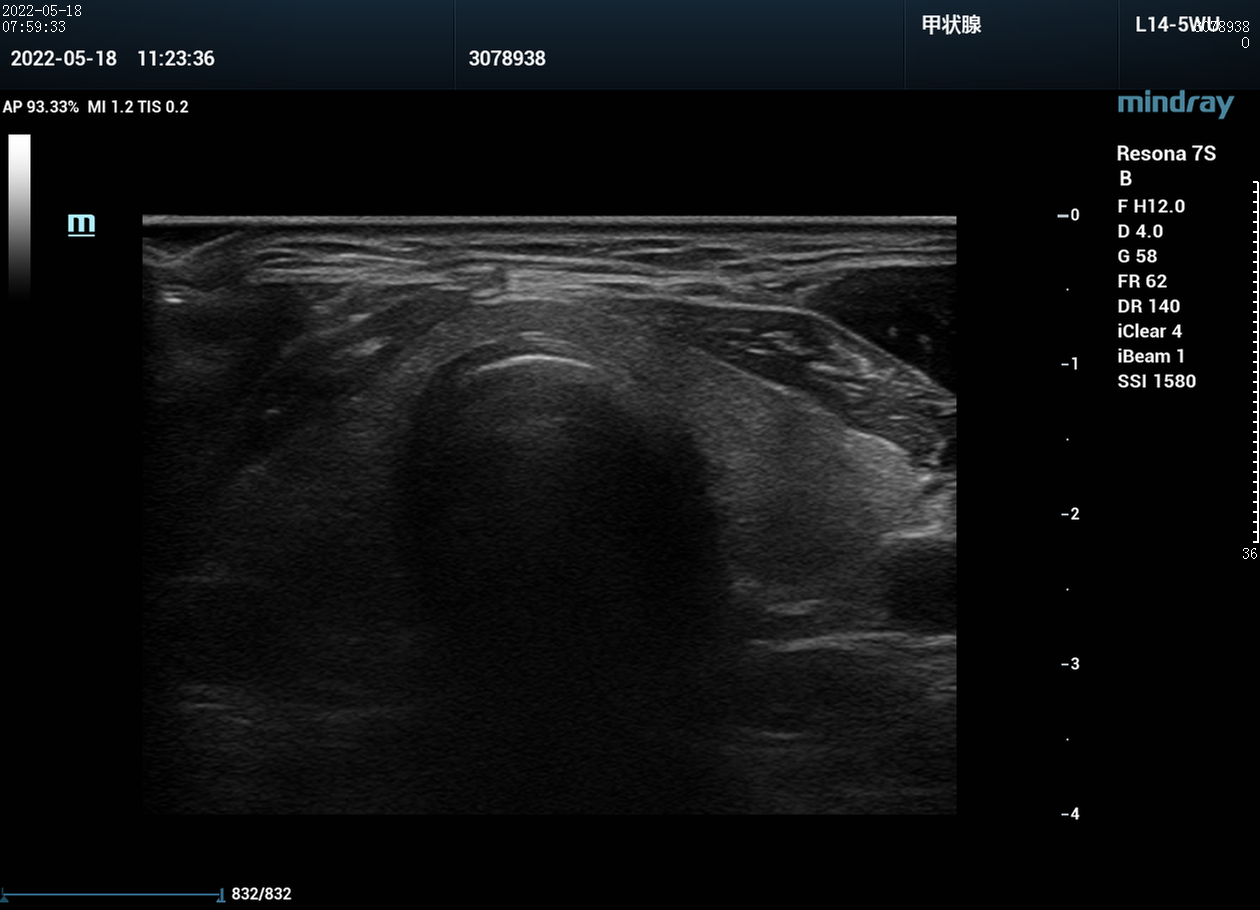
Ultrasound of the thyroid and neck.
Image 1: Grey-scale.
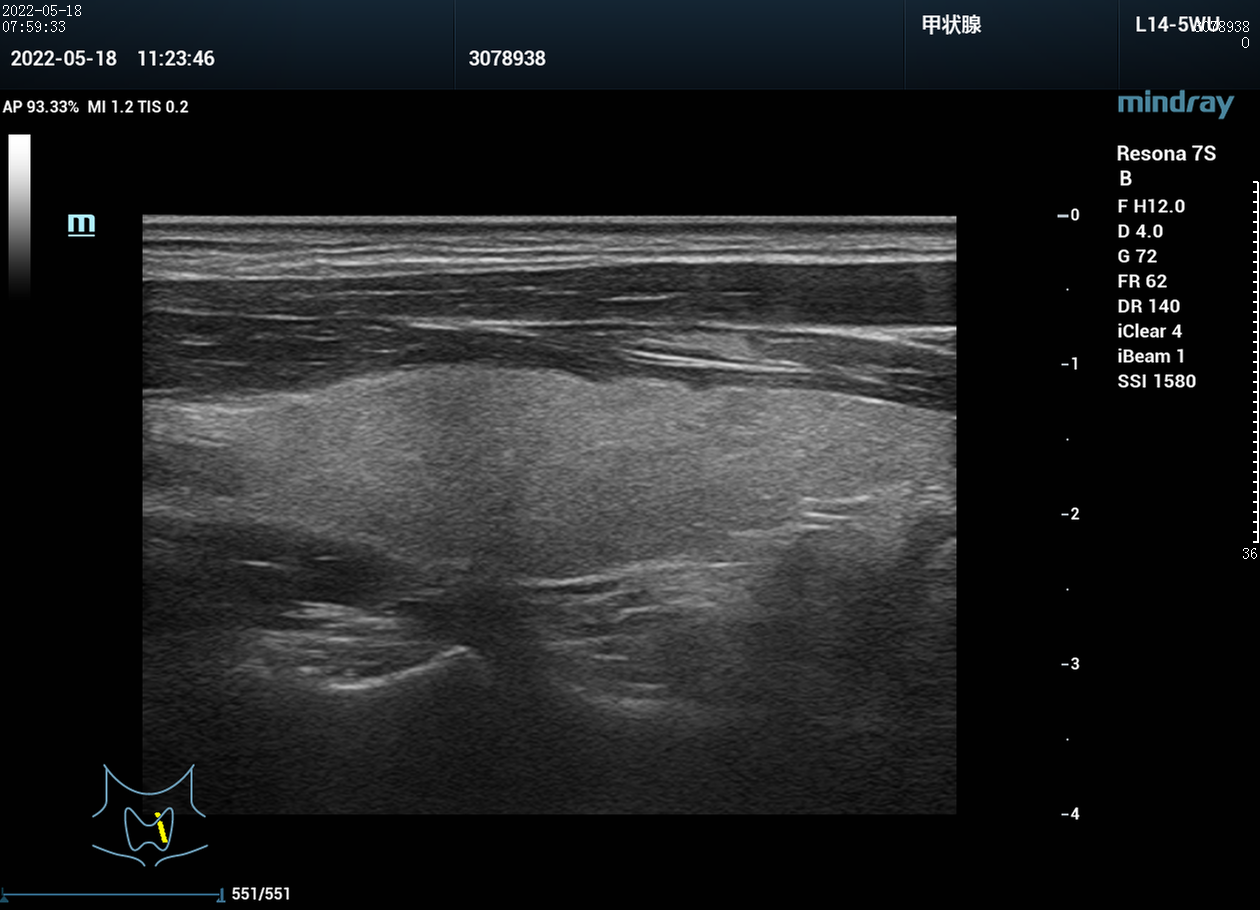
Image 2: Grey-scale, longitudinal.
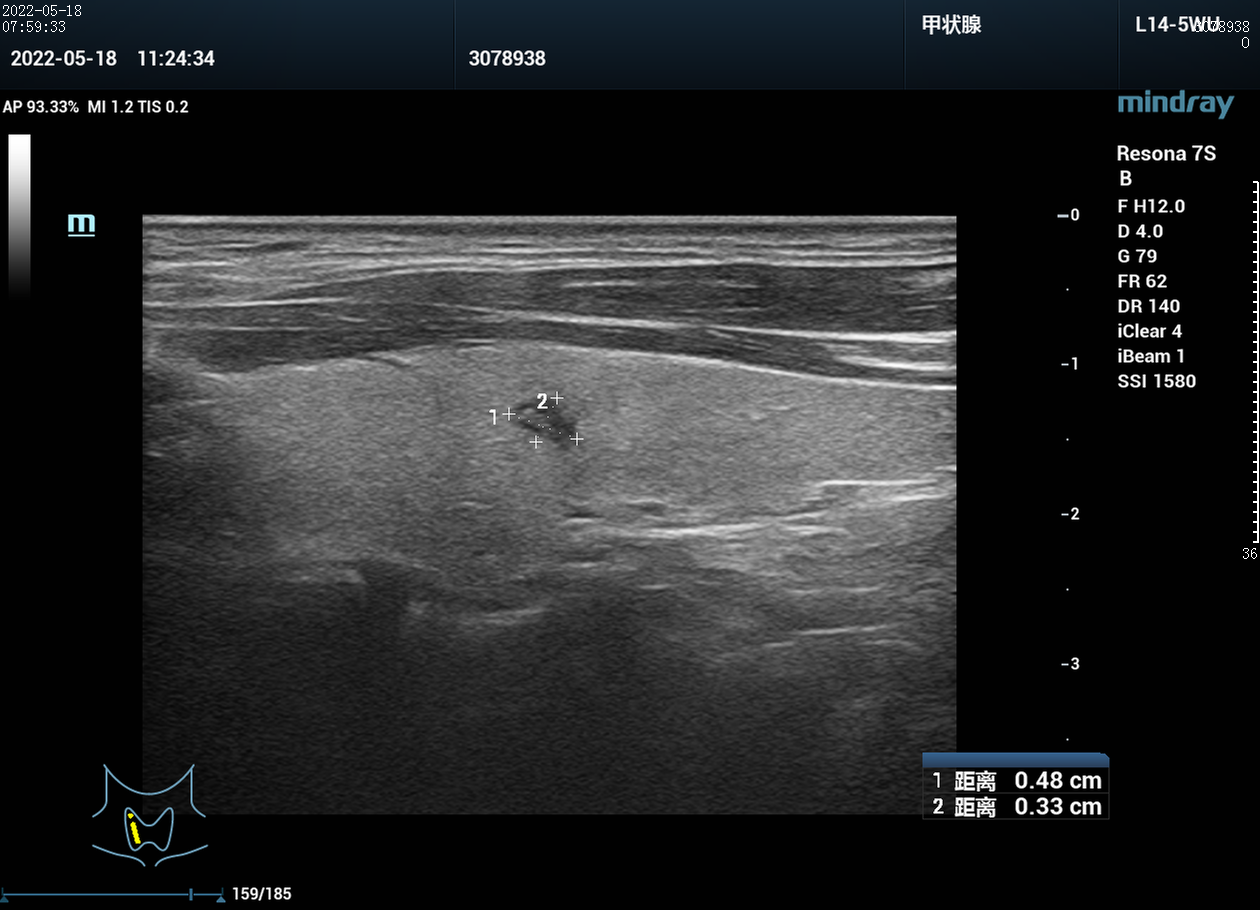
Image 3: Grey-scale, longitudinal, with calipers.
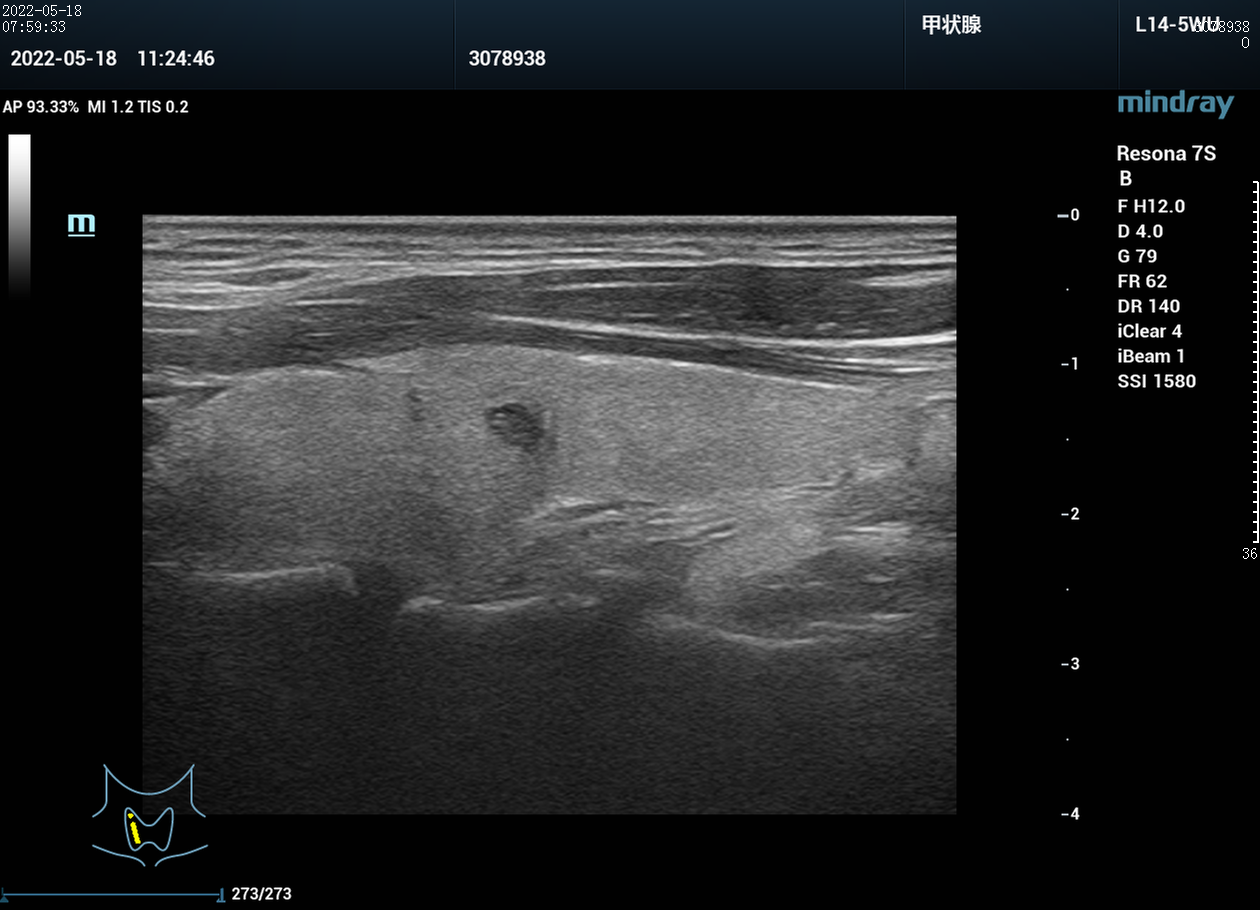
Image 4: Grey-scale, longitudinal.
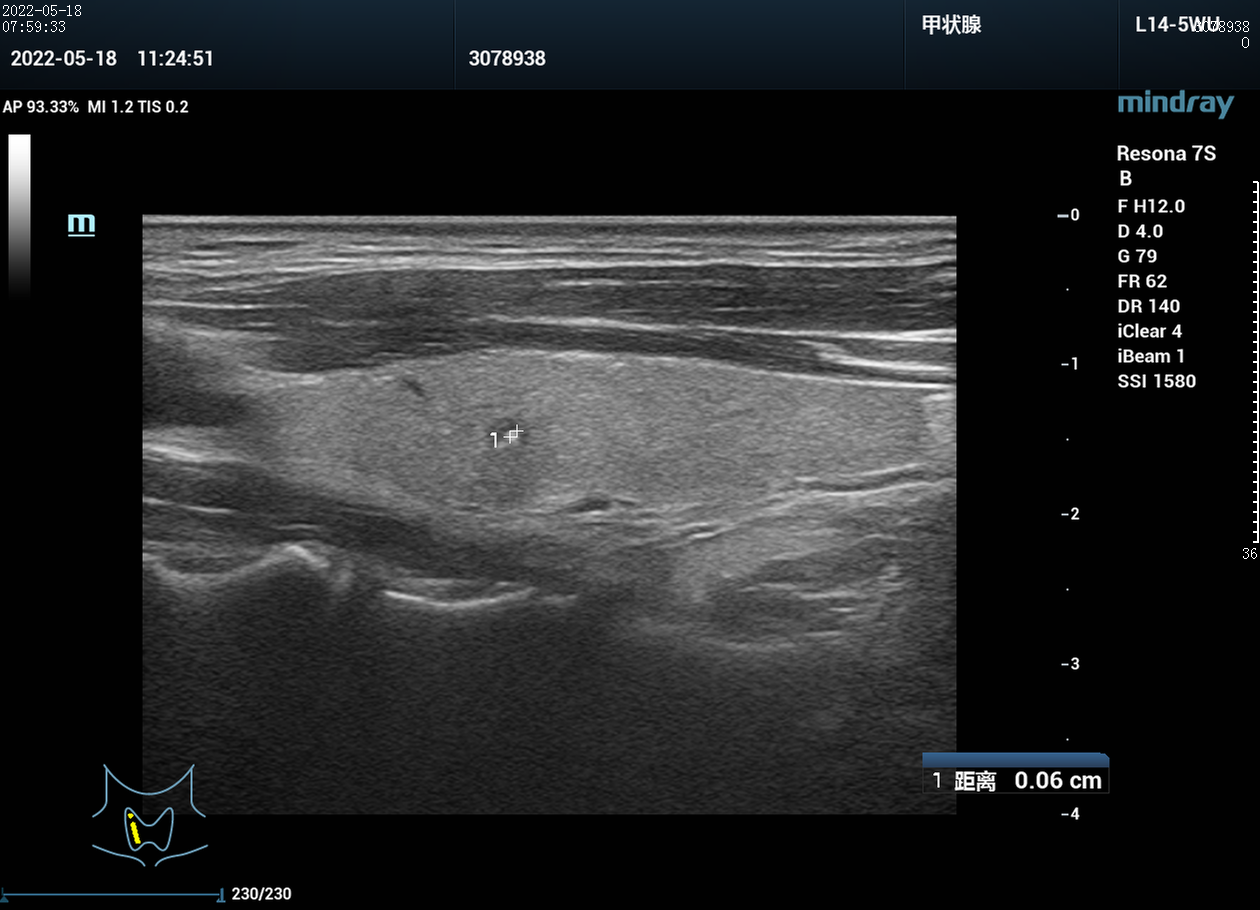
Image 5: Grey-scale, longitudinal, with calipers.
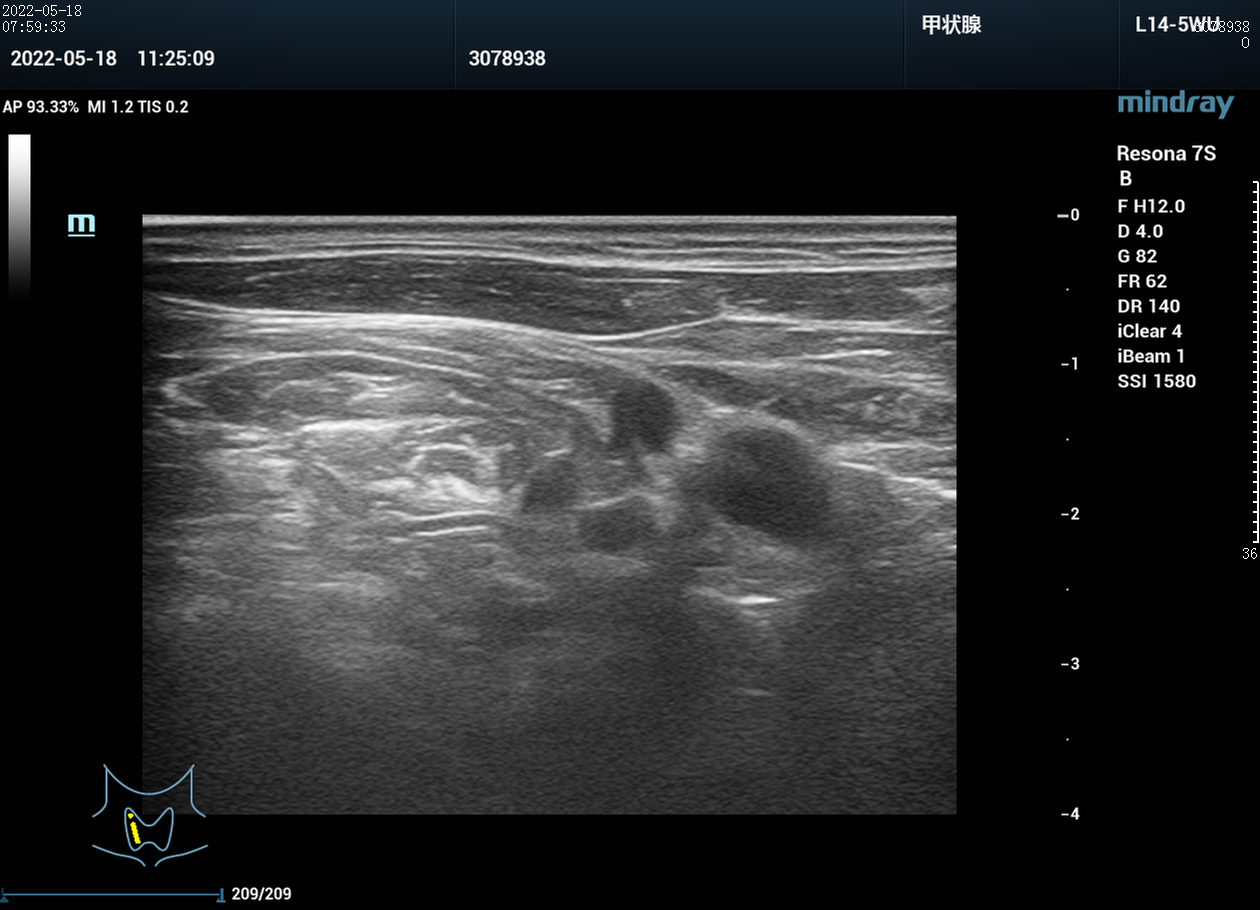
Image 6: Grey-scale.
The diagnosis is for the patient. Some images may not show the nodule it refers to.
Histology (surgical specimen): benign.